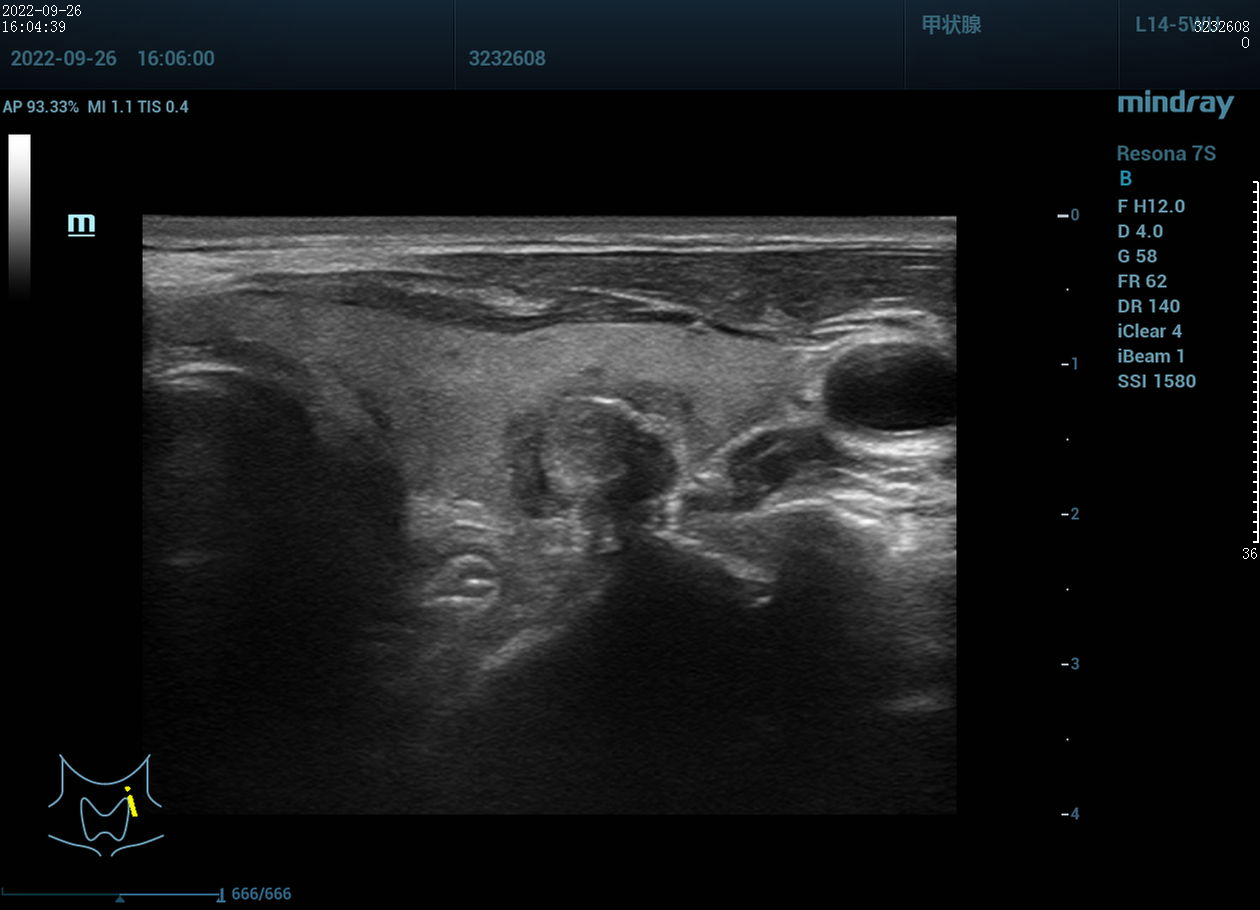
Thyroid and neck sonography.
Image 1: Grey-scale.
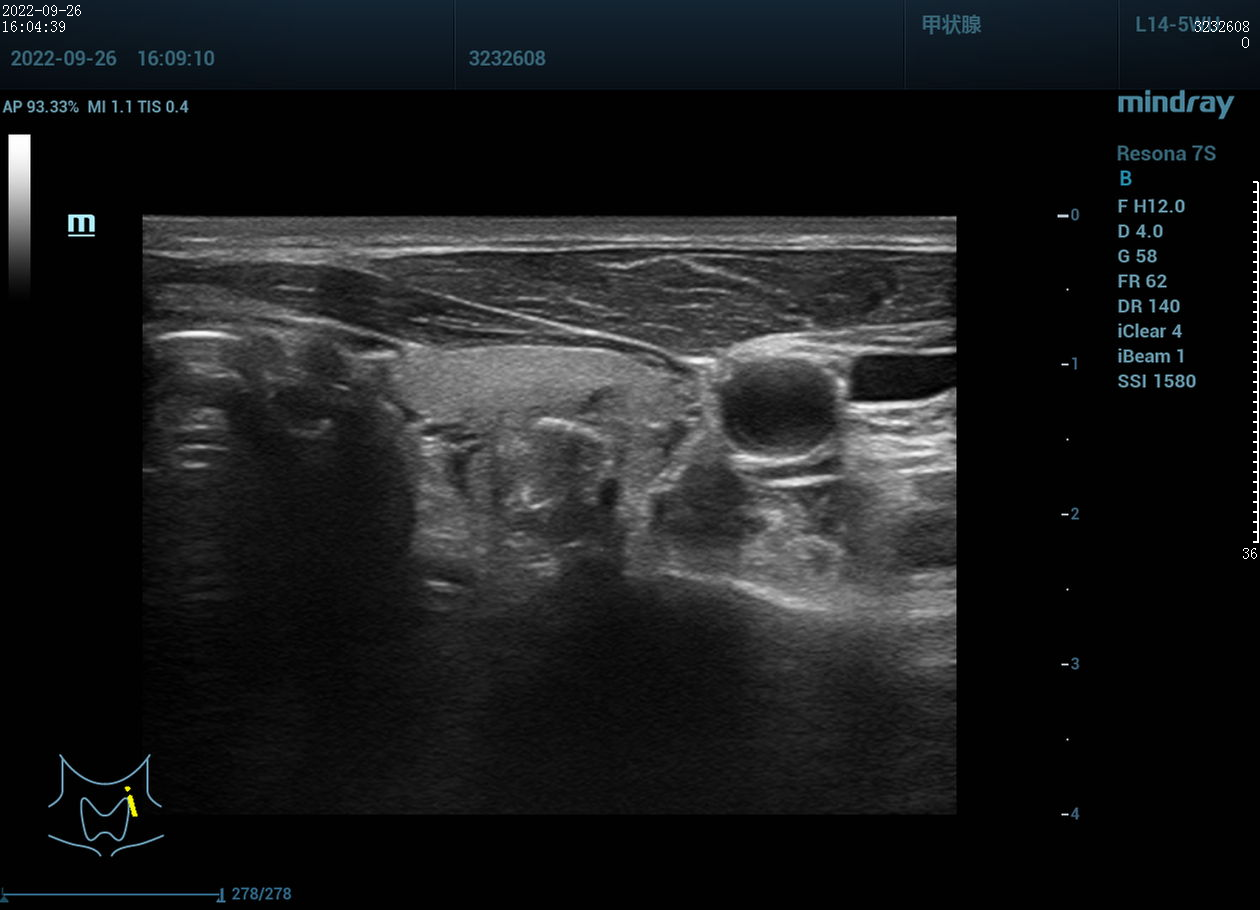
Image 2: Grey-scale.
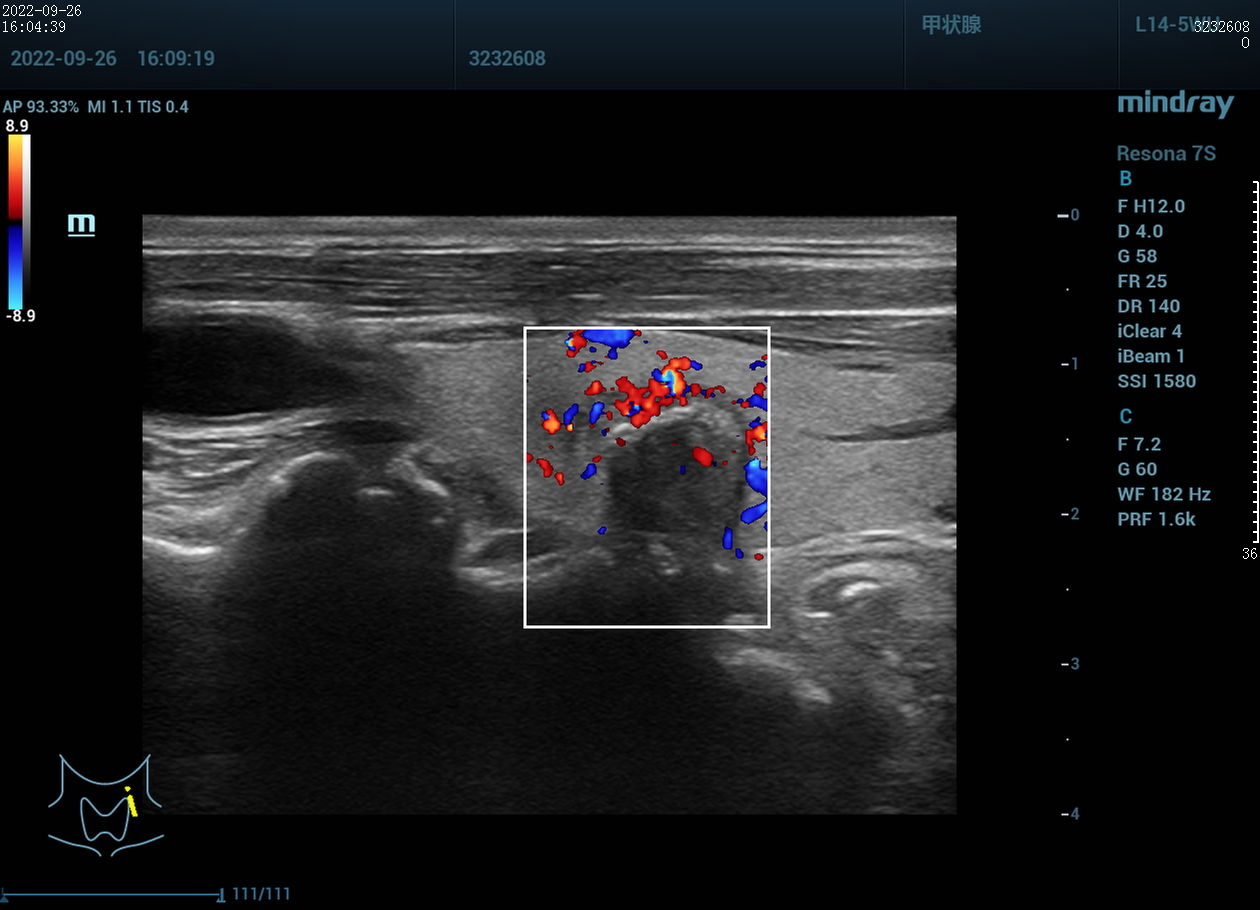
Image 3: Colour Doppler.
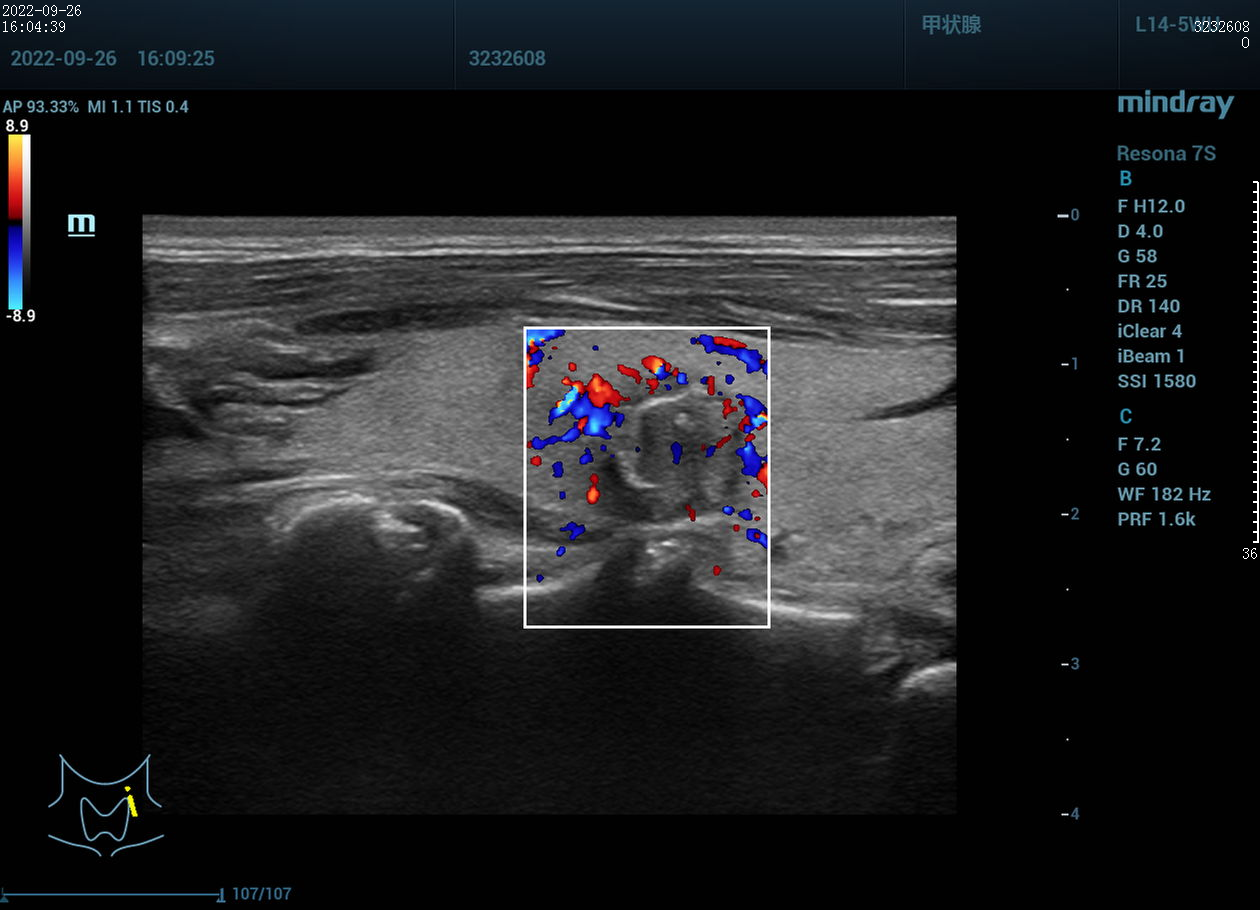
Image 4: Colour Doppler.
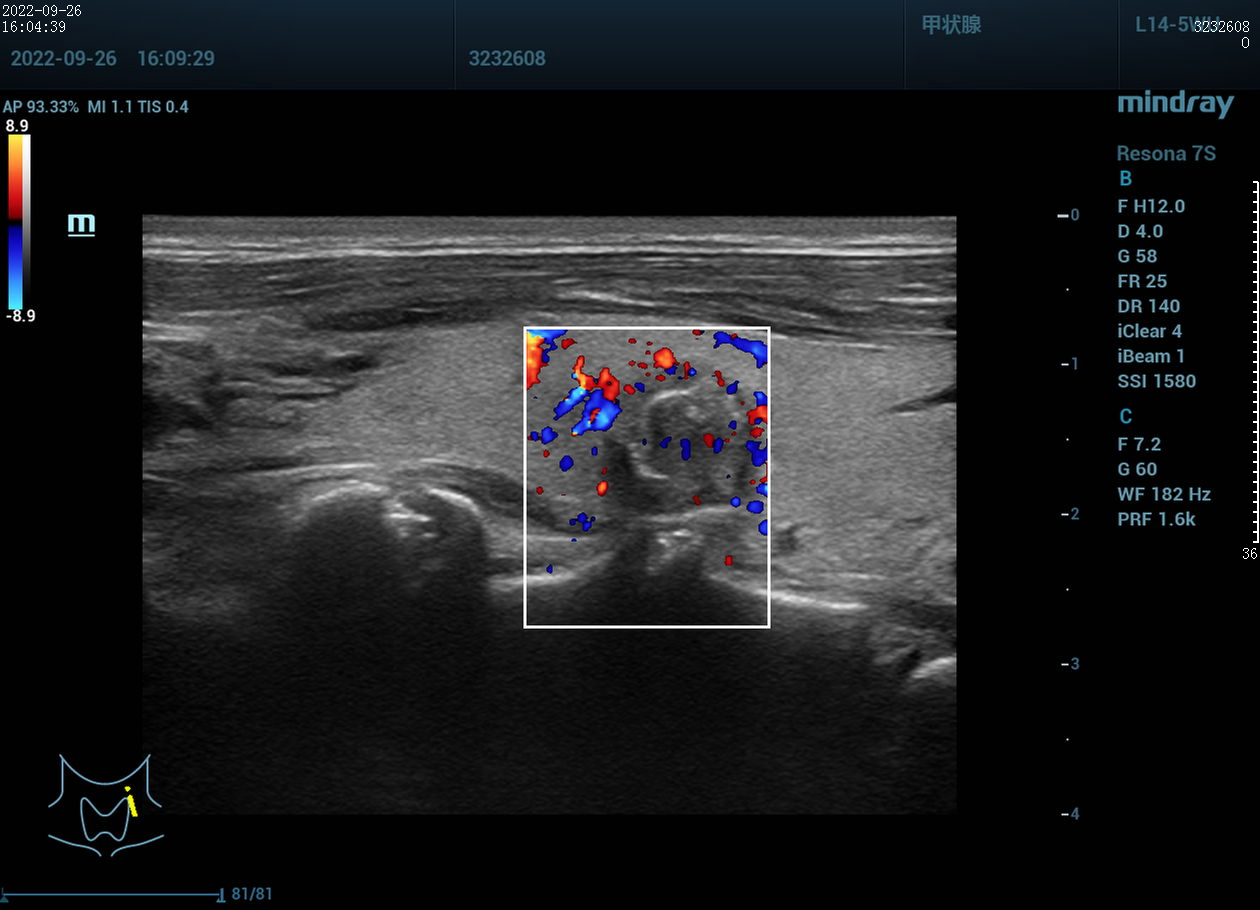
Image 5: Colour Doppler.
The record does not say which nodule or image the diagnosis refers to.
Pathology outcome: malignant.